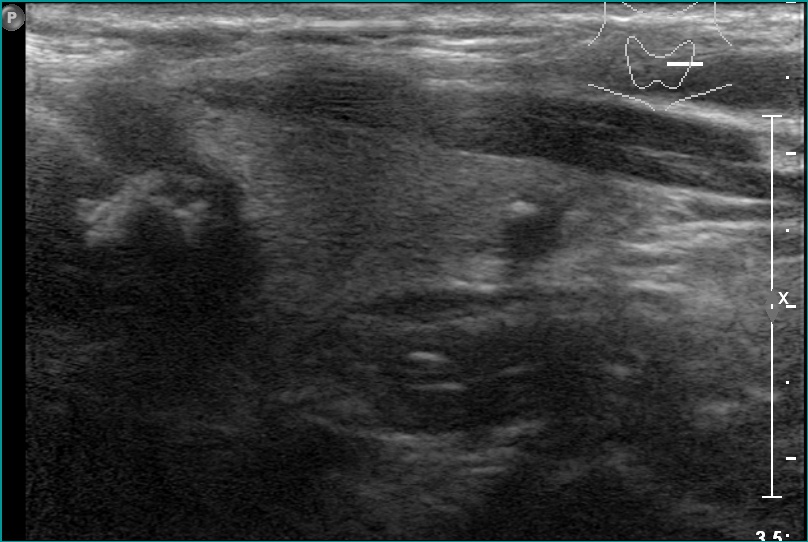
Ultrasound of the thyroid gland.
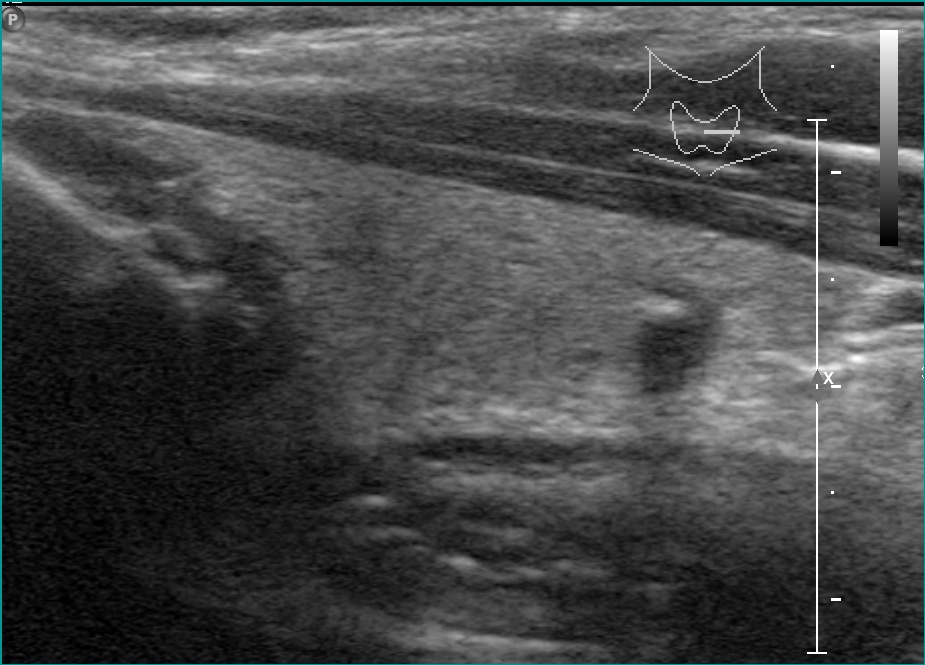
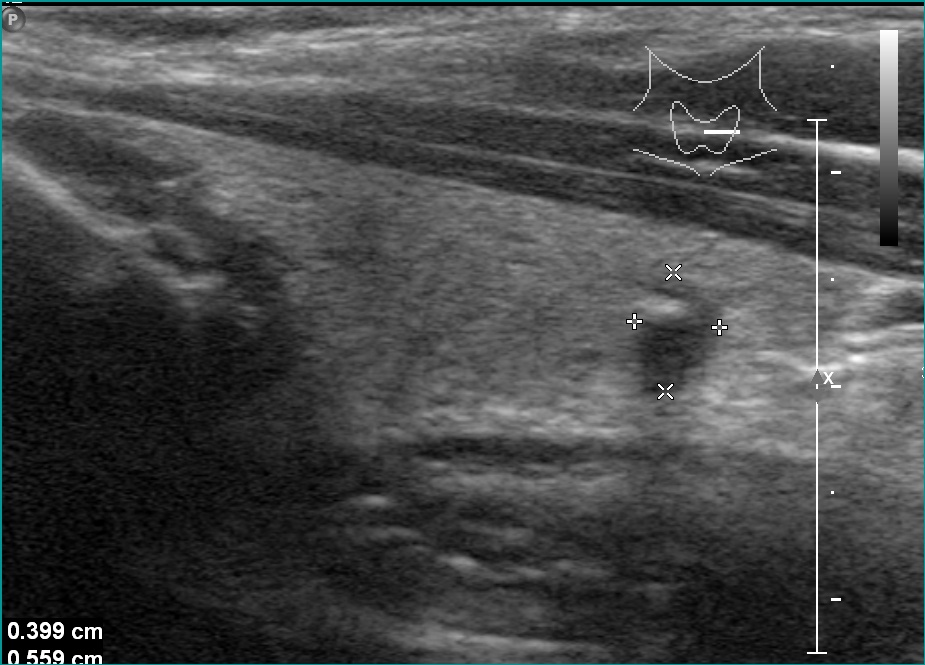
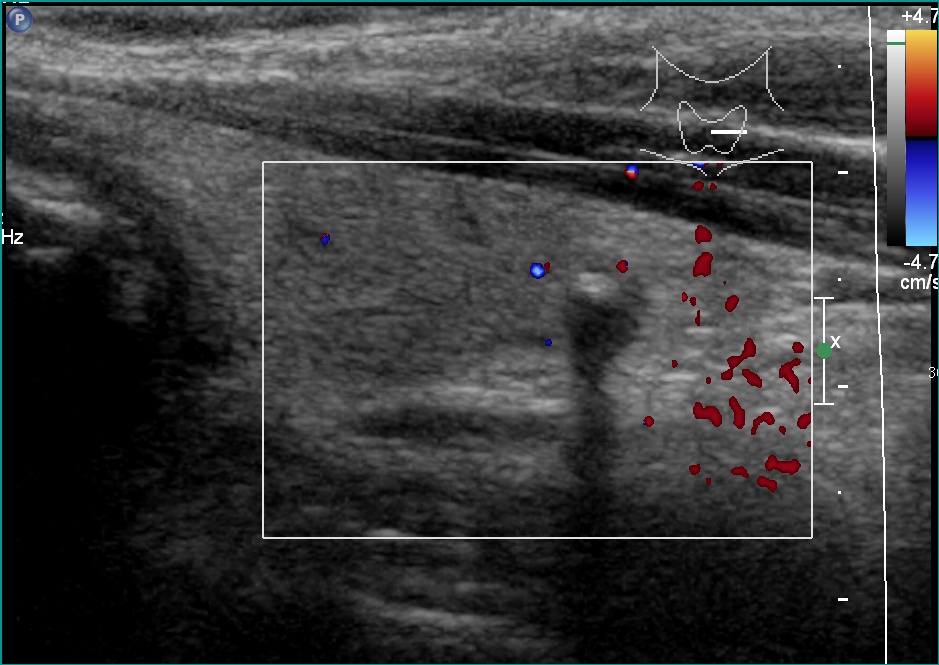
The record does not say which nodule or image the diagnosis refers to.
{"images": [{"image": 1, "mode": "B-mode", "plane": null, "calipers": false}, {"image": 2, "mode": "B-mode", "plane": null, "calipers": false}, {"image": 3, "mode": "B-mode", "plane": null, "calipers": true}, {"image": 4, "mode": "colour Doppler", "plane": "transverse", "calipers": false}], "surgical_pathology": "malignant"}